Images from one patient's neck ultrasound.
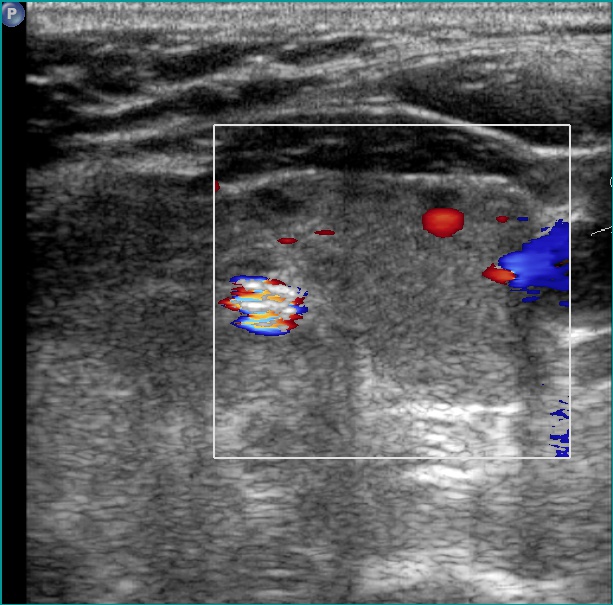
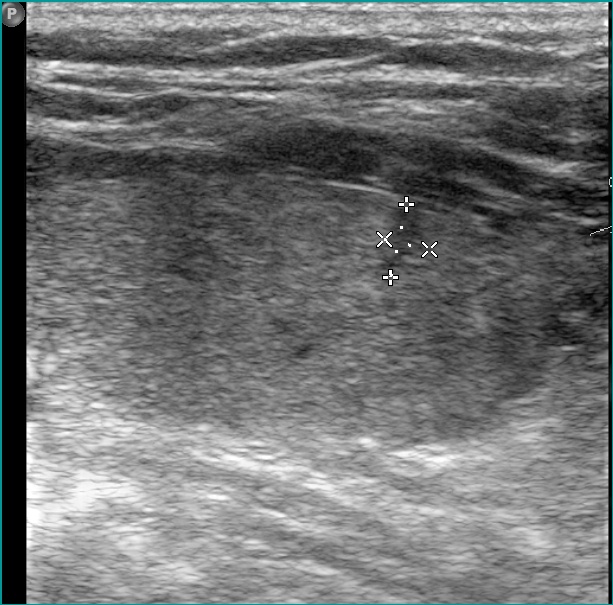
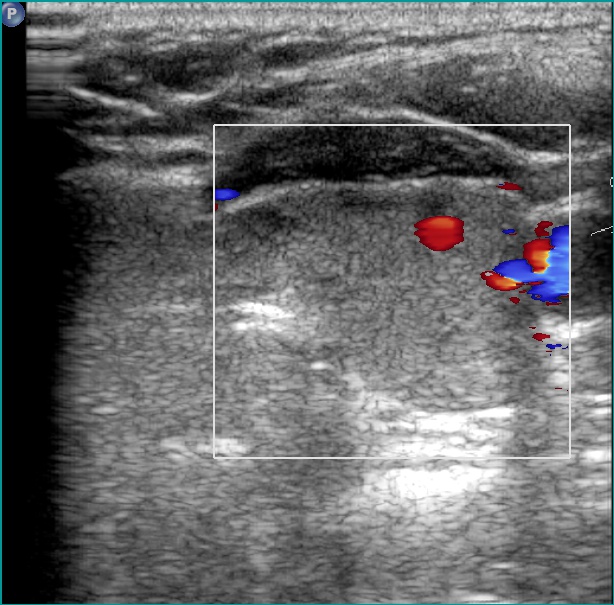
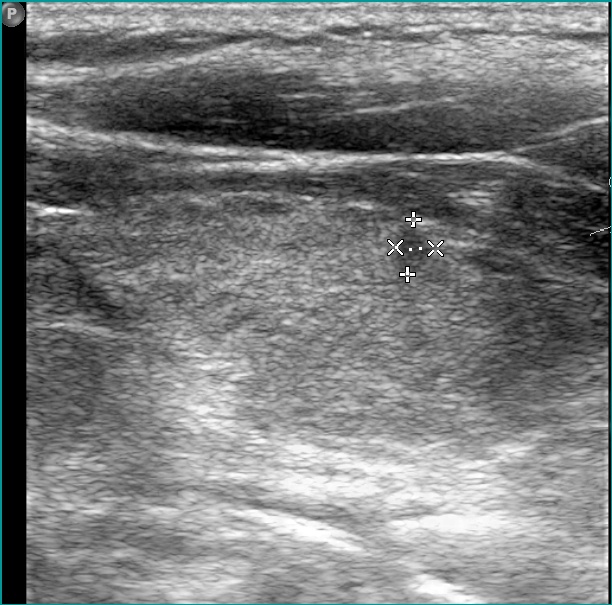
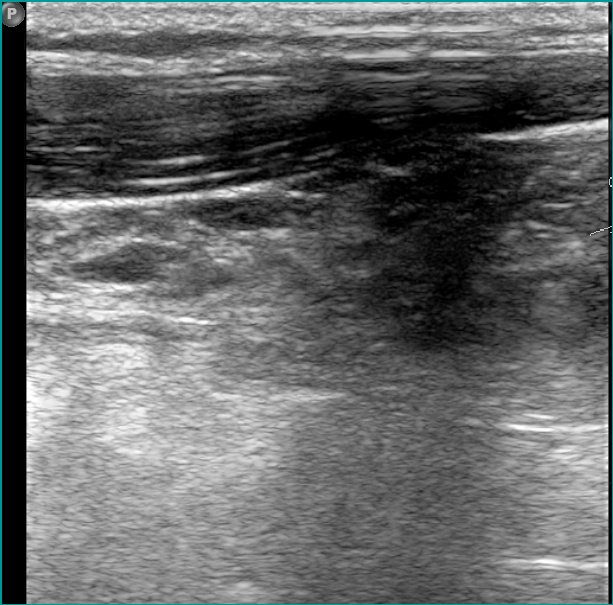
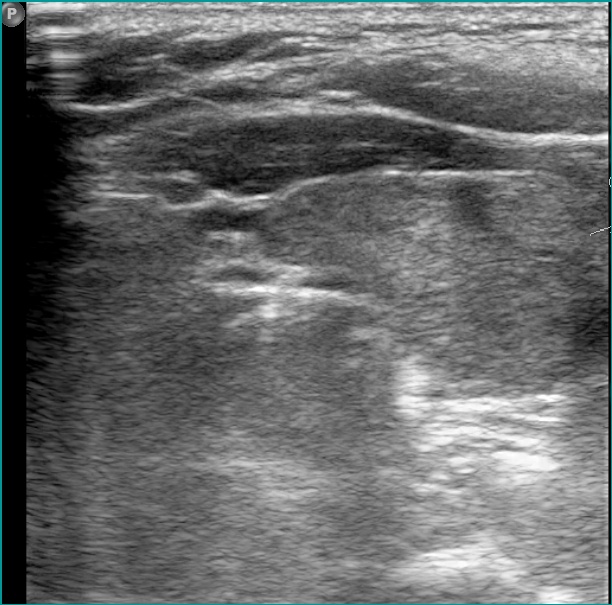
B-mode: images 2, 4, 5 and 6. Colour Doppler: images 1 and 3. Transverse: image 1. Longitudinal: image 2. Calipers on images 2 and 4.
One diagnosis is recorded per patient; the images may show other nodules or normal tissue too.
The thyroid tissue removed at surgery was malignant on histology.